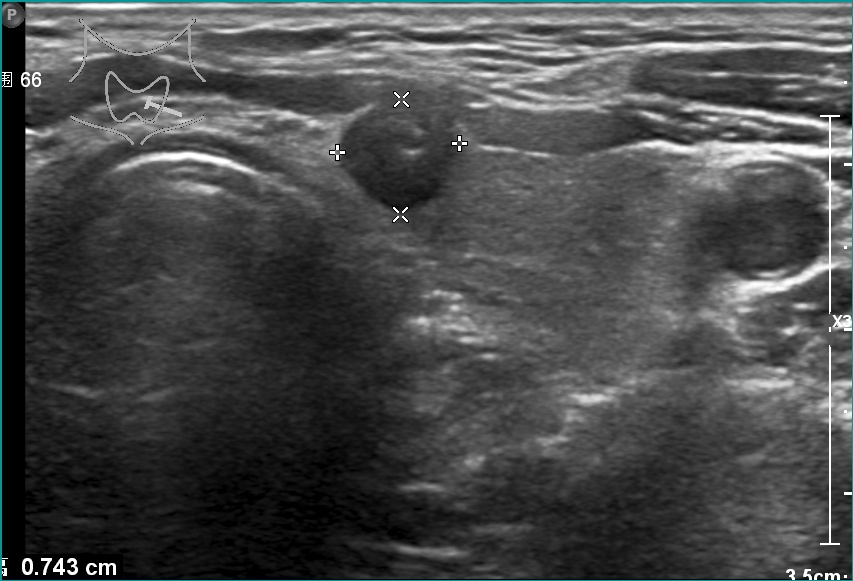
Ultrasound of the thyroid and neck.
Image 1: Grey-scale, transverse, with calipers.
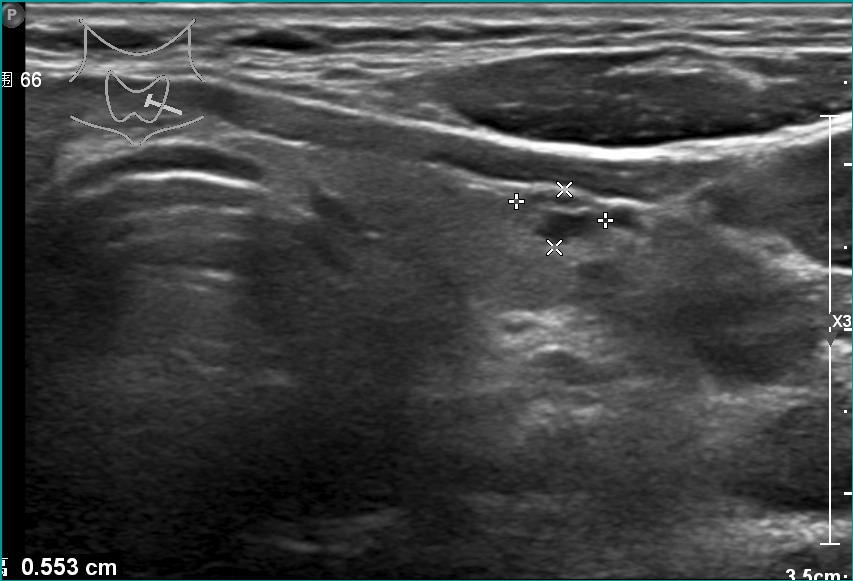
Image 2: Grey-scale, with calipers.
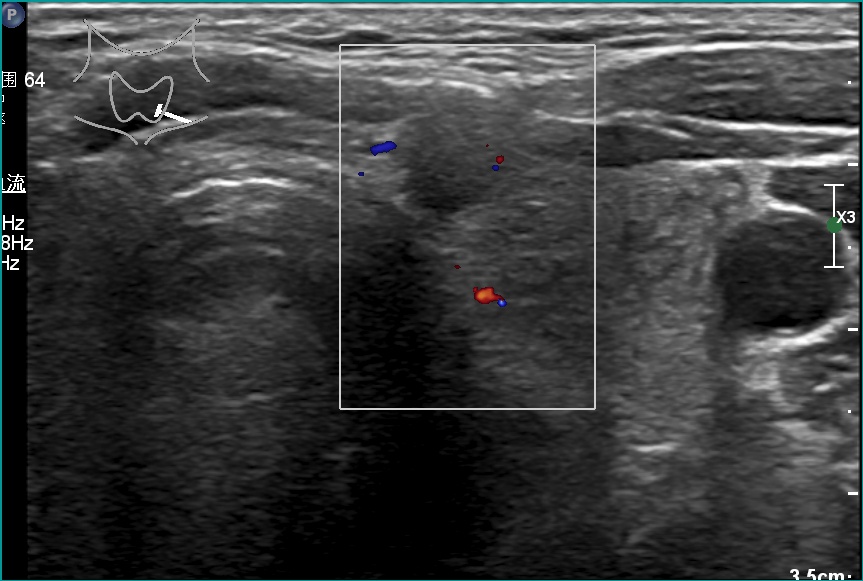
Image 3: Doppler.
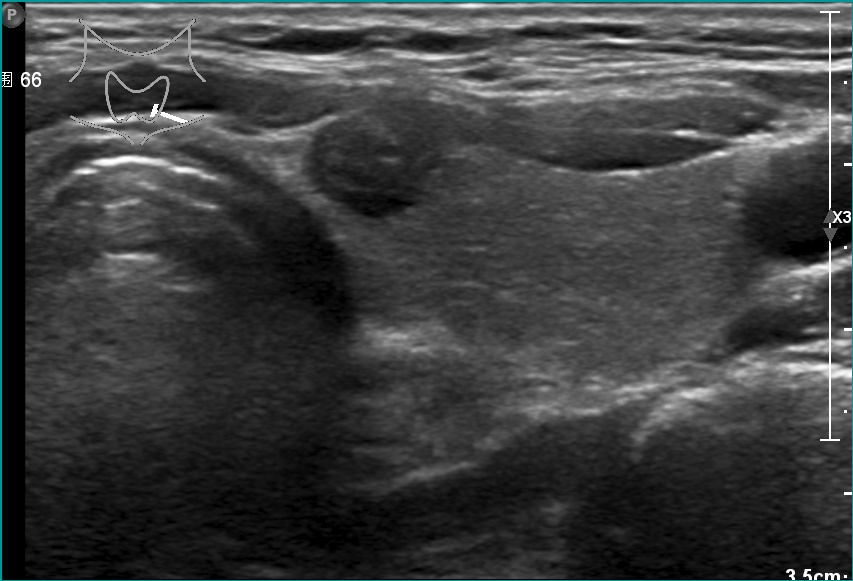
Image 4: Grey-scale, transverse.
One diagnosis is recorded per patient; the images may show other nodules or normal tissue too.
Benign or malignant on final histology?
Final histological diagnosis after thyroidectomy: malignant.